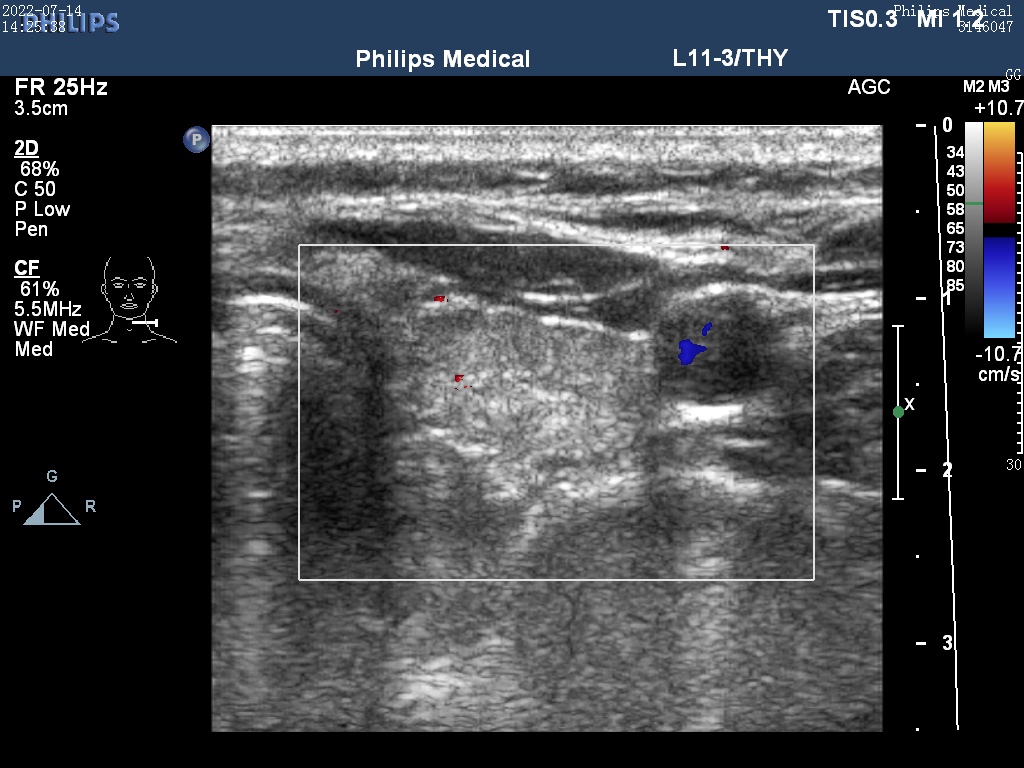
Ultrasound of the thyroid gland.
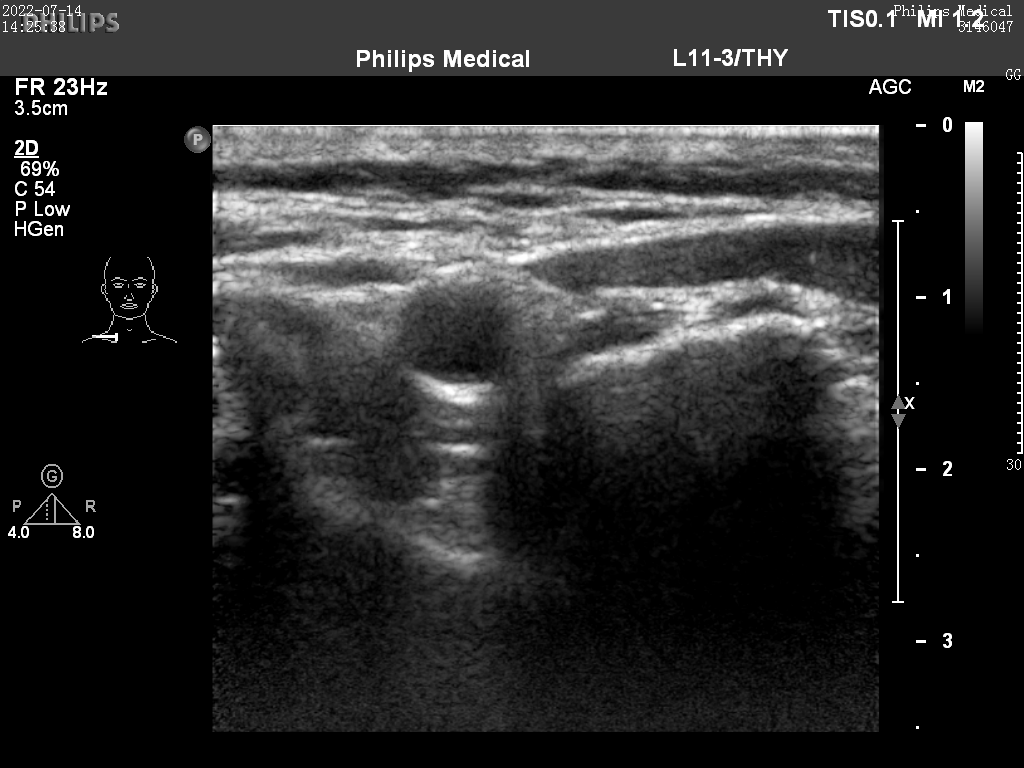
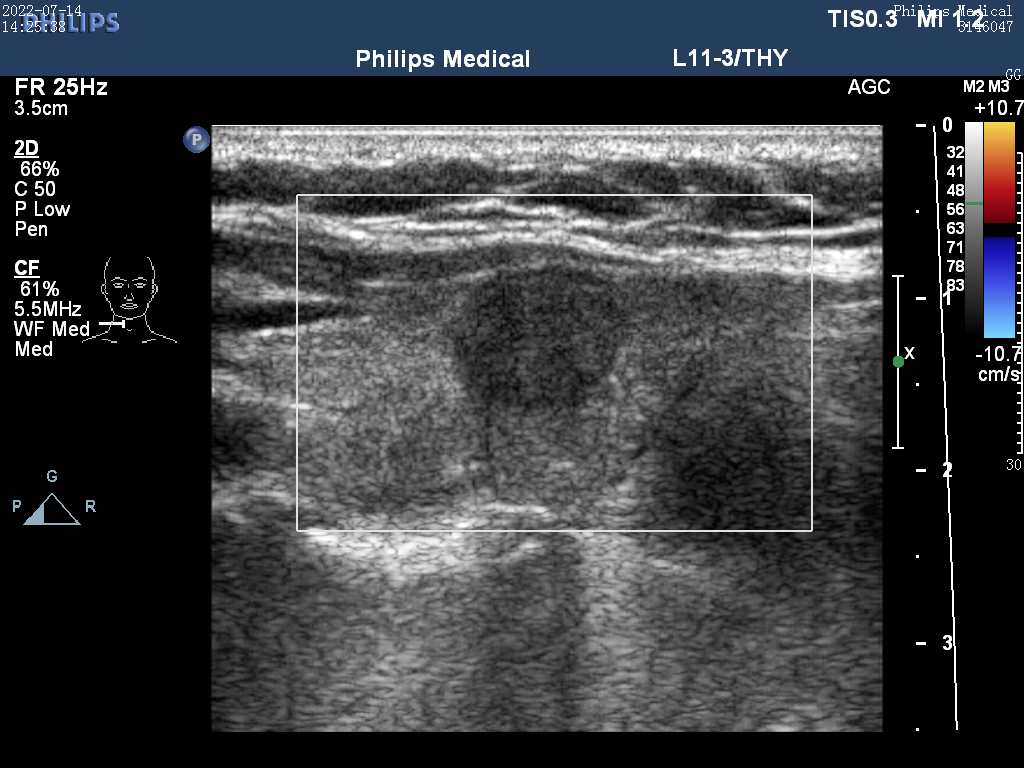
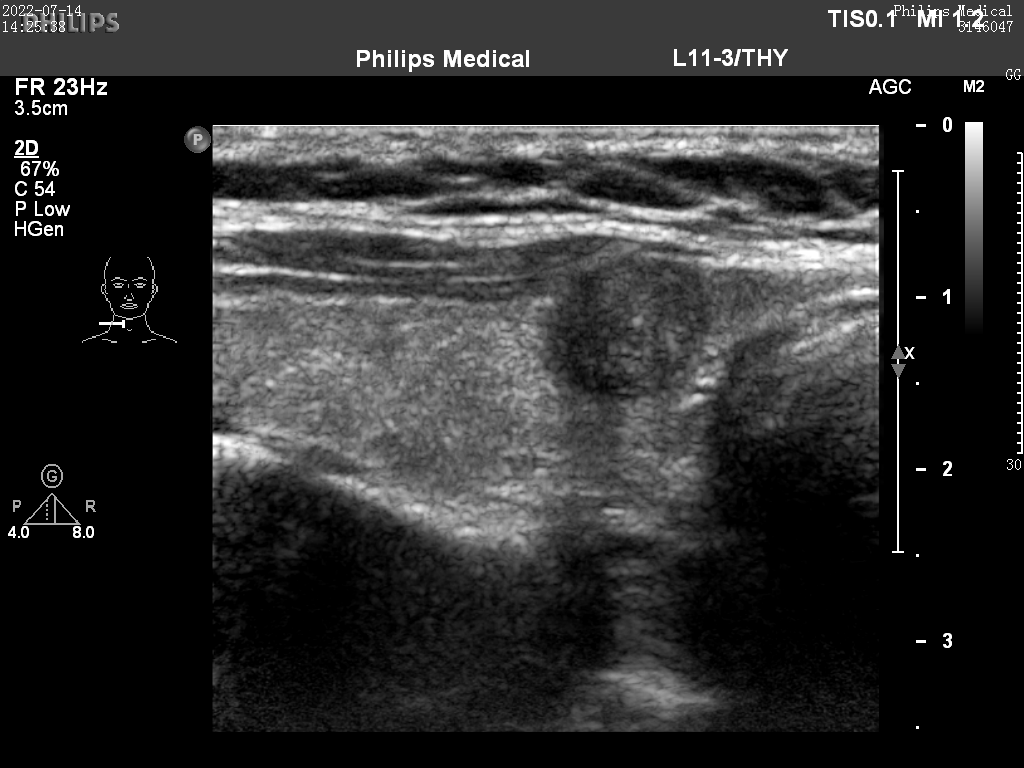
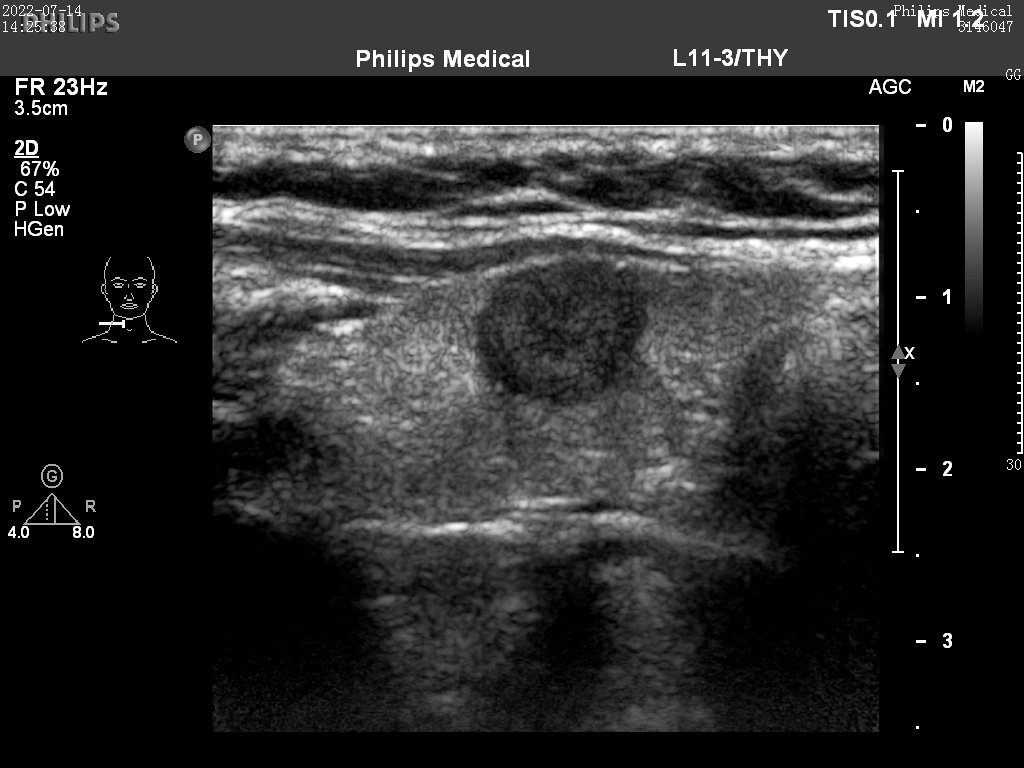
B-mode: images 2, 4 and 5. Colour Doppler: images 1 and 3. Transverse: images 1 and 2. No calipers are shown.
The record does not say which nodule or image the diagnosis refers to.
Histology (surgical specimen): malignant.